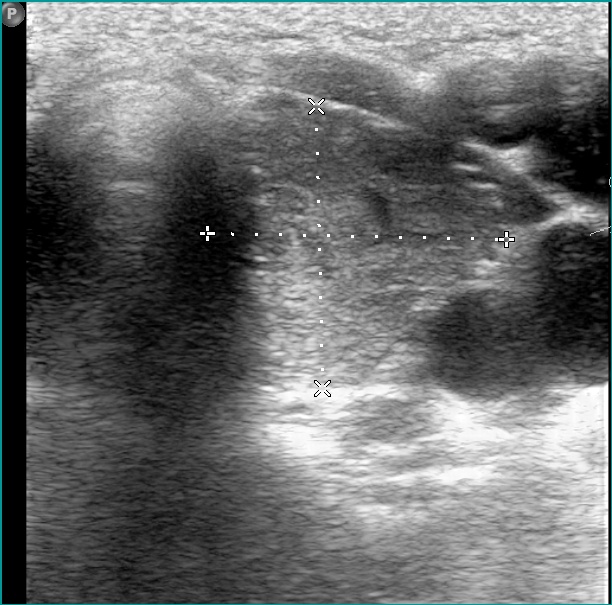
Thyroid ultrasound examination, with neck views.
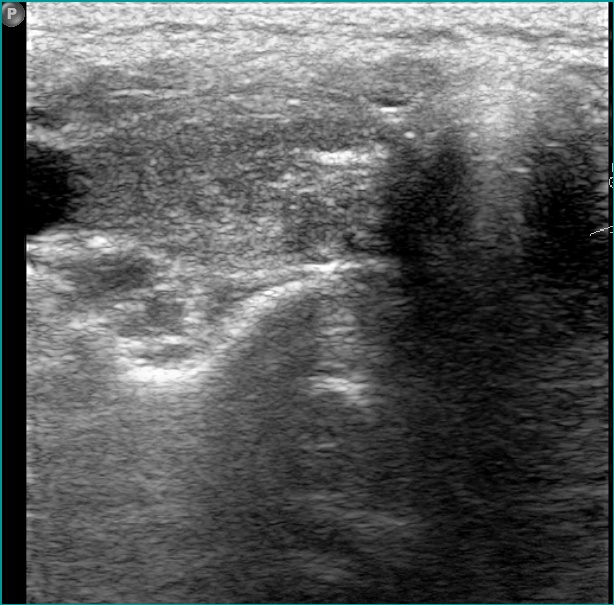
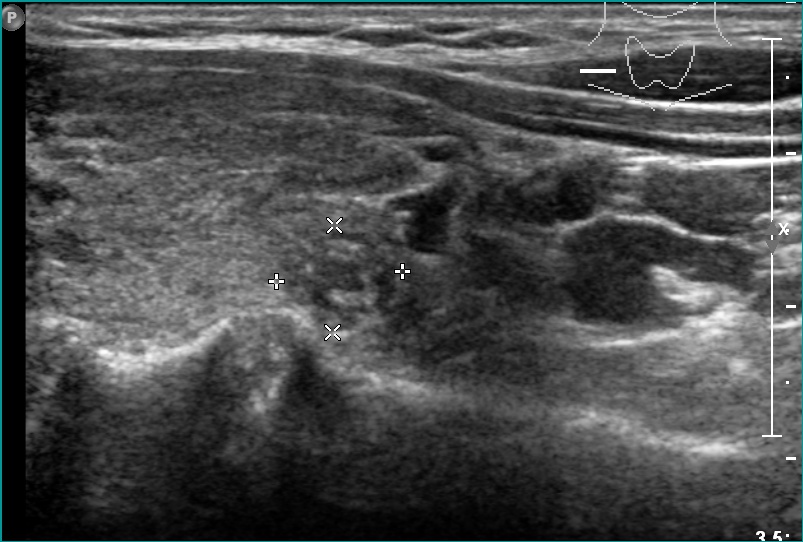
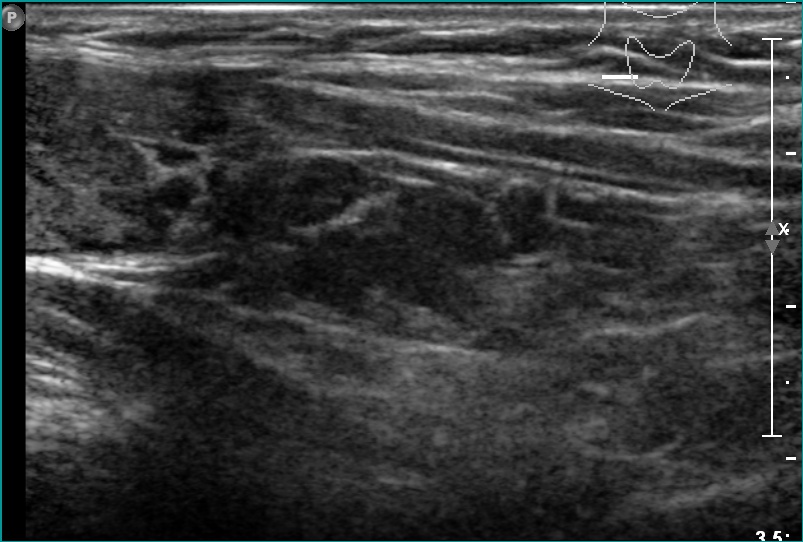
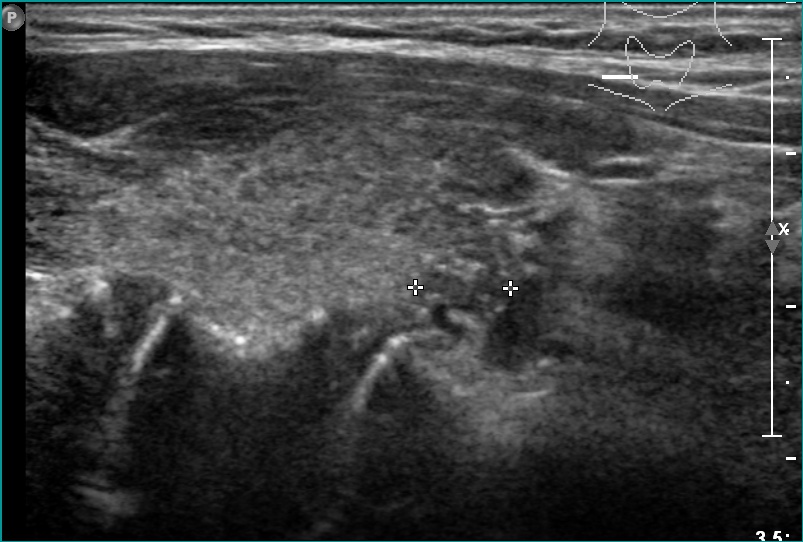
B-mode: all images. Transverse: image 3. Calipers are placed on images 1, 3 and 5.
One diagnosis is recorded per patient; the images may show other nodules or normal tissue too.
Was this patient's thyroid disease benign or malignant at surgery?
The patient had thyroid surgery, and histology showed a malignant tumour.